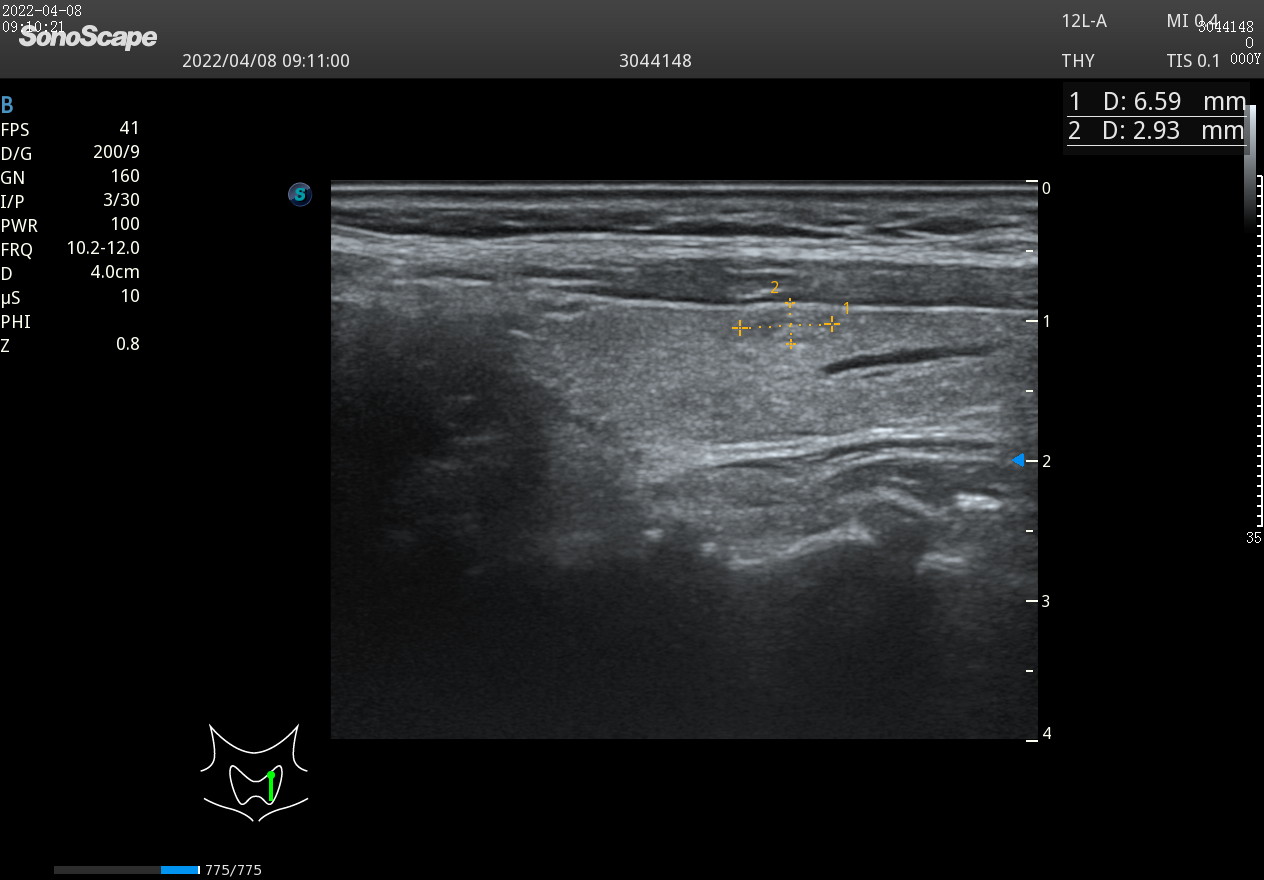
Thyroid and neck sonography.
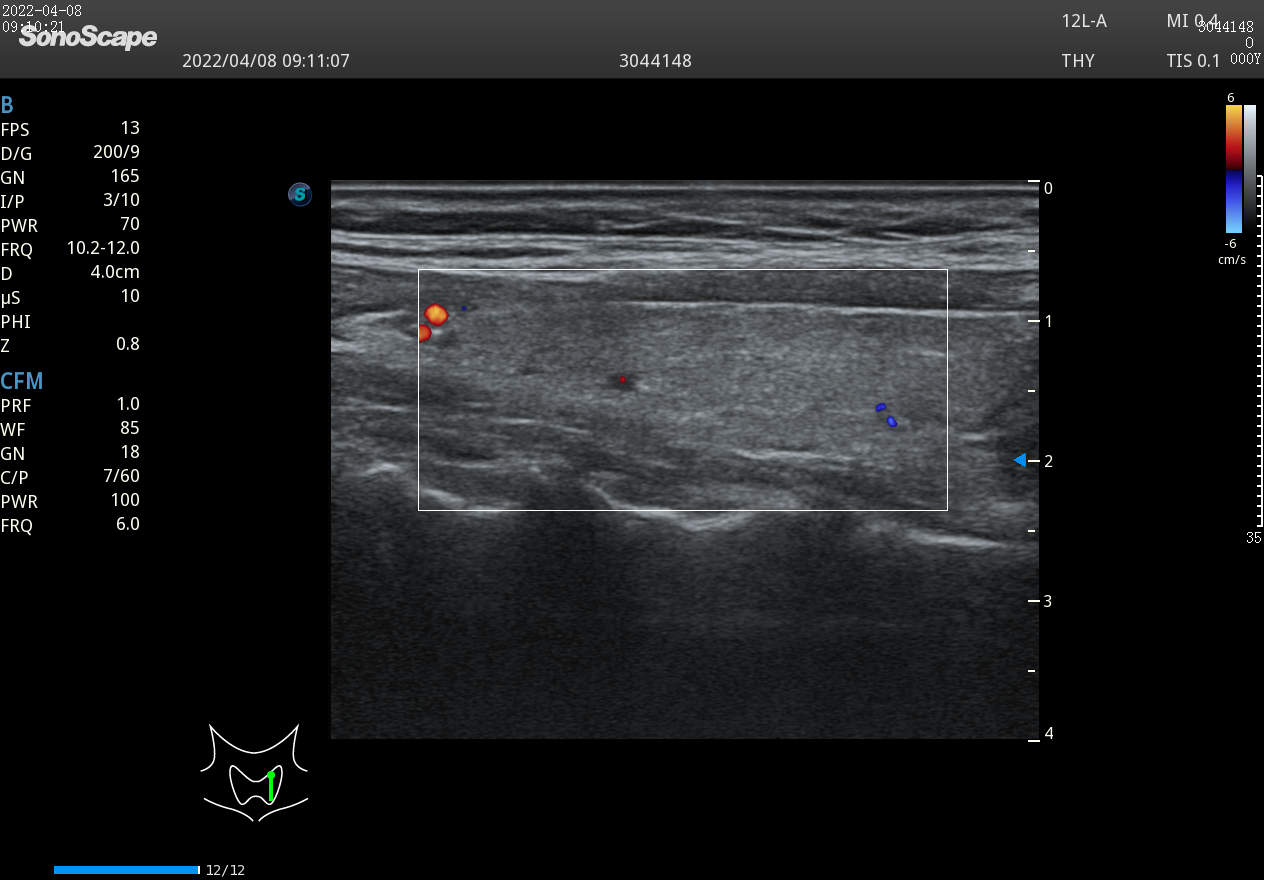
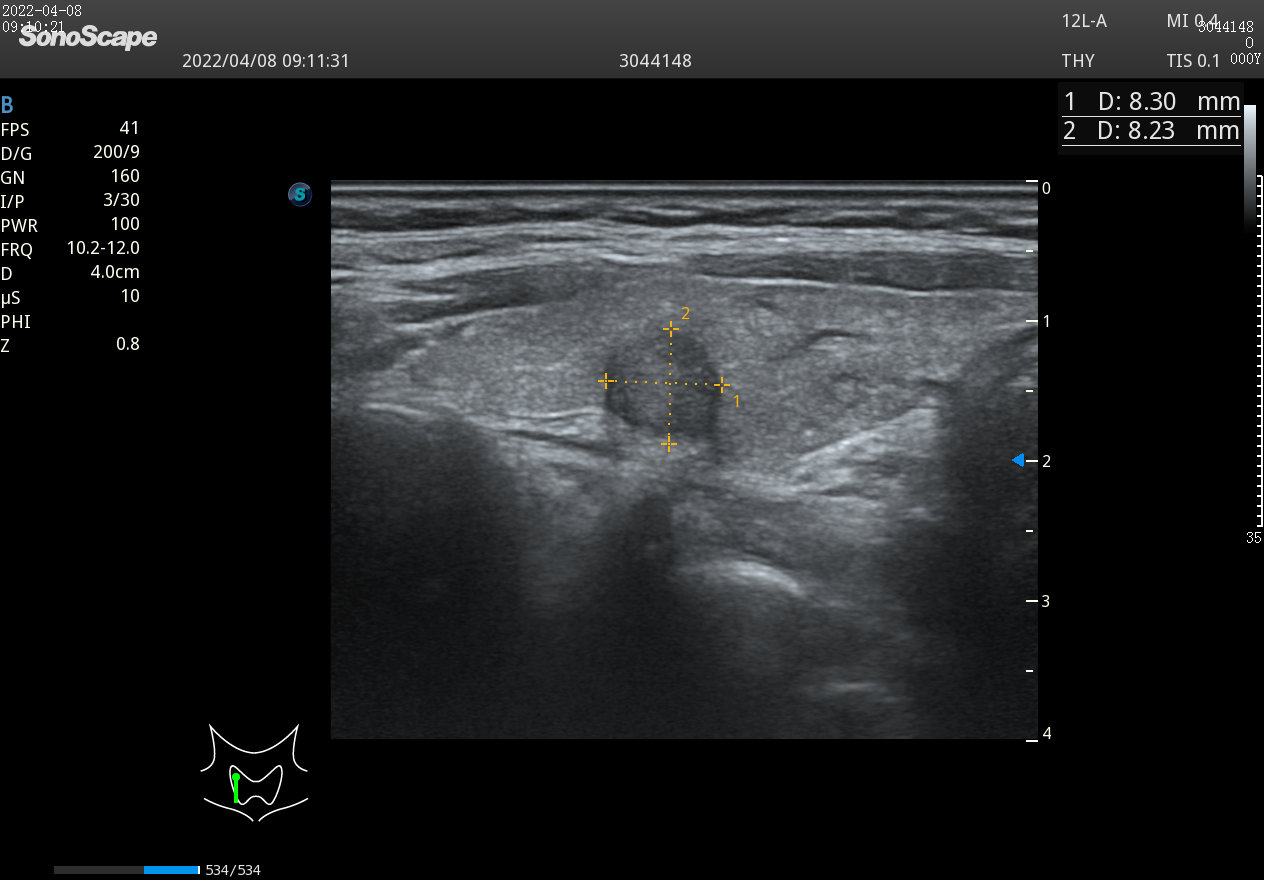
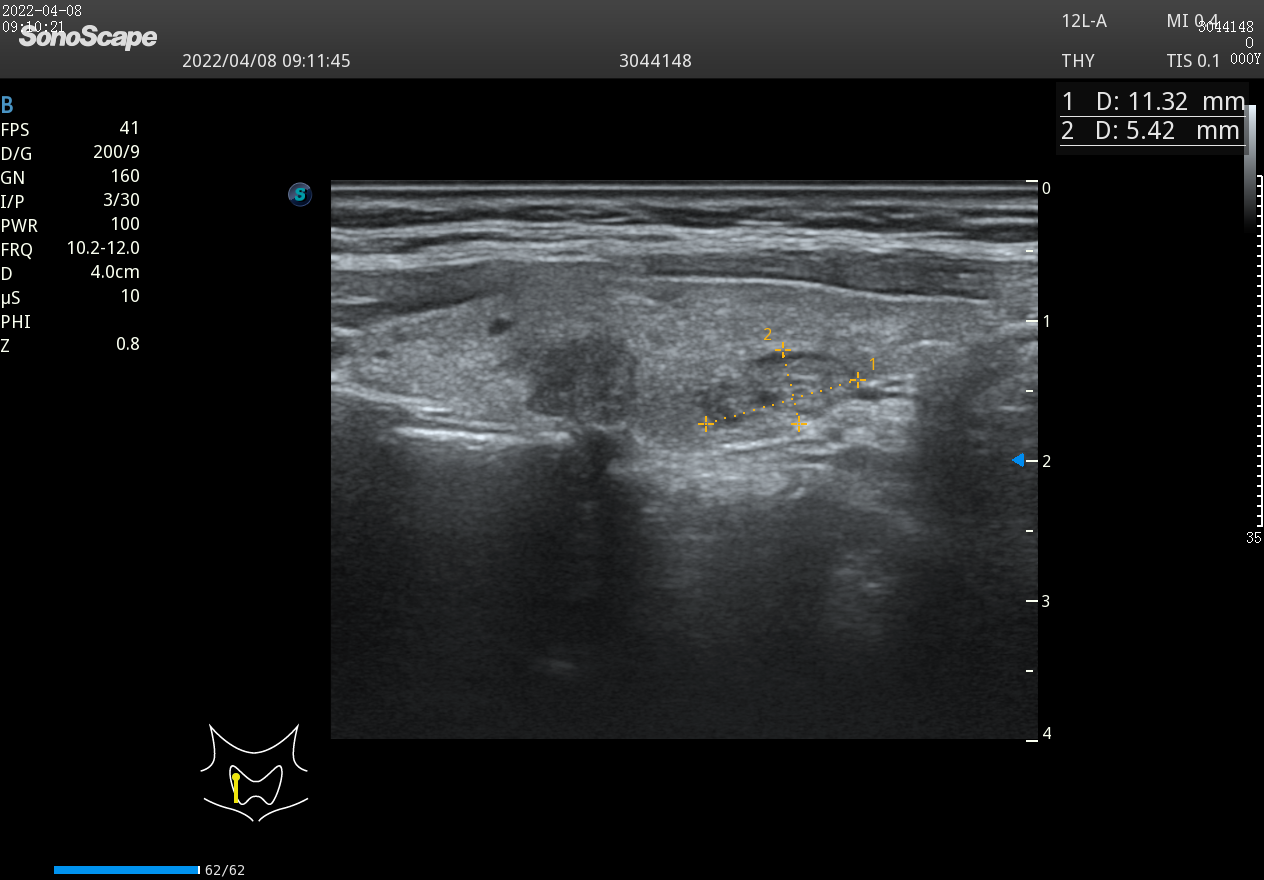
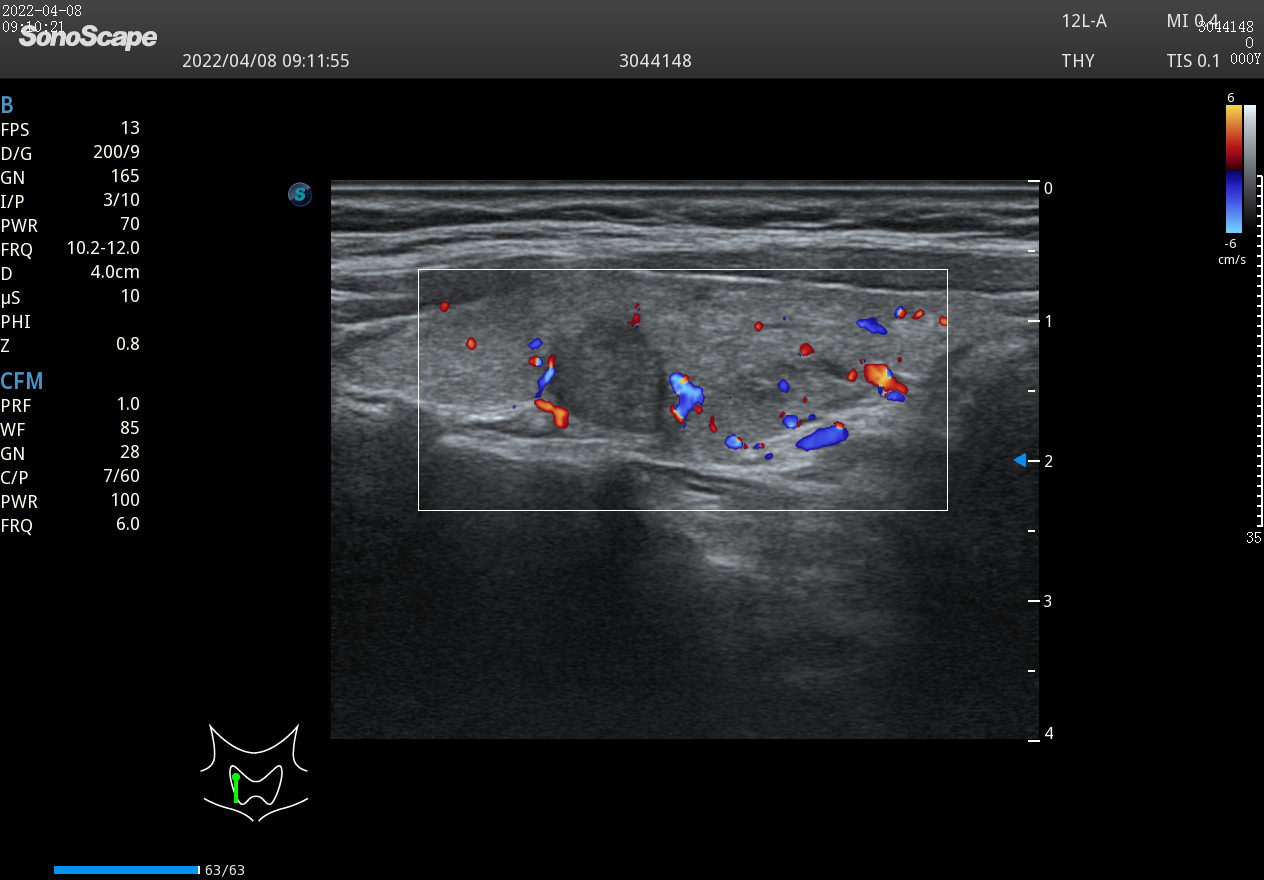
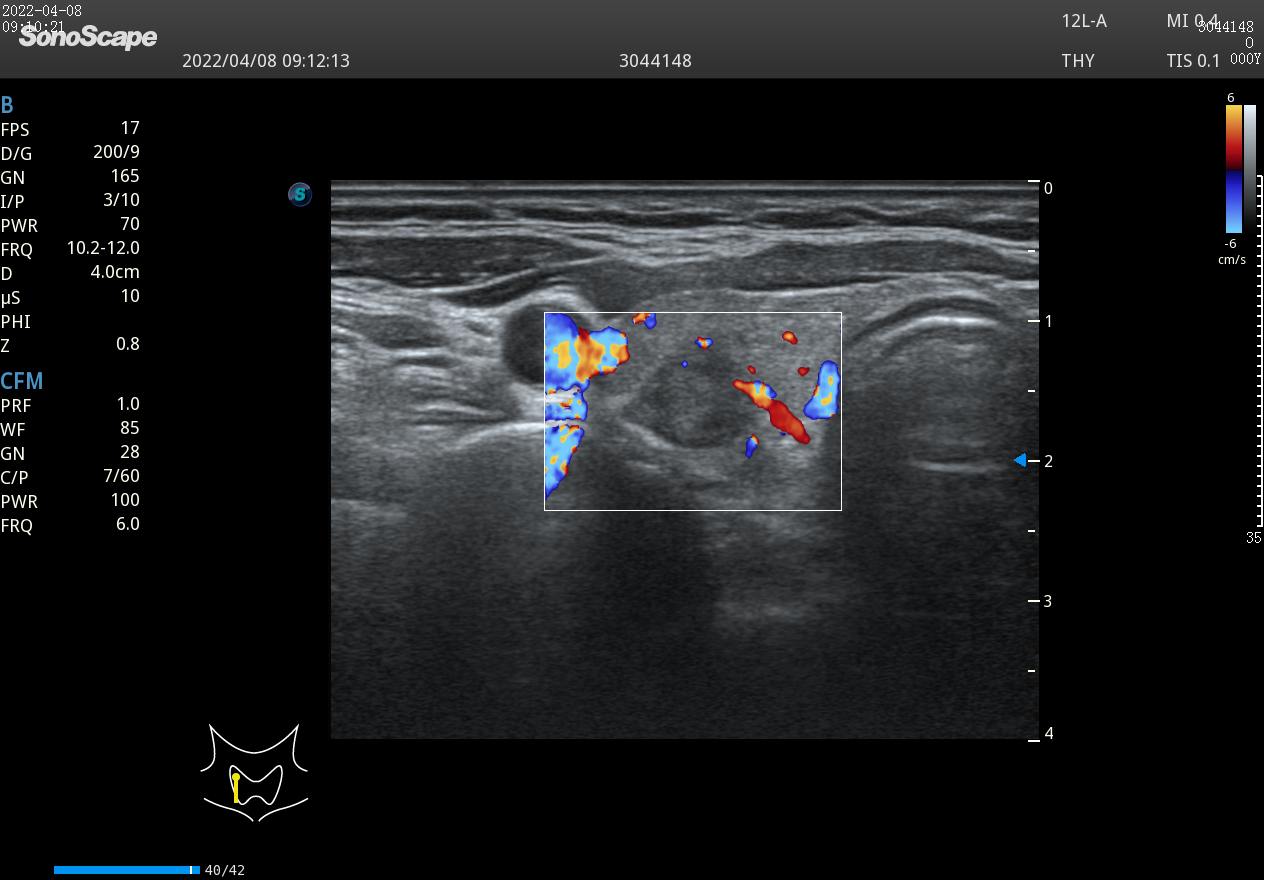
Grey-scale: images 1, 3 and 4. Colour flow Doppler: images 2, 5 and 6. Longitudinal: images 1, 2, 4 and 5. Calipers on images 1, 3 and 4.
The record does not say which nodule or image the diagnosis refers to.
Histology (surgical specimen): malignant.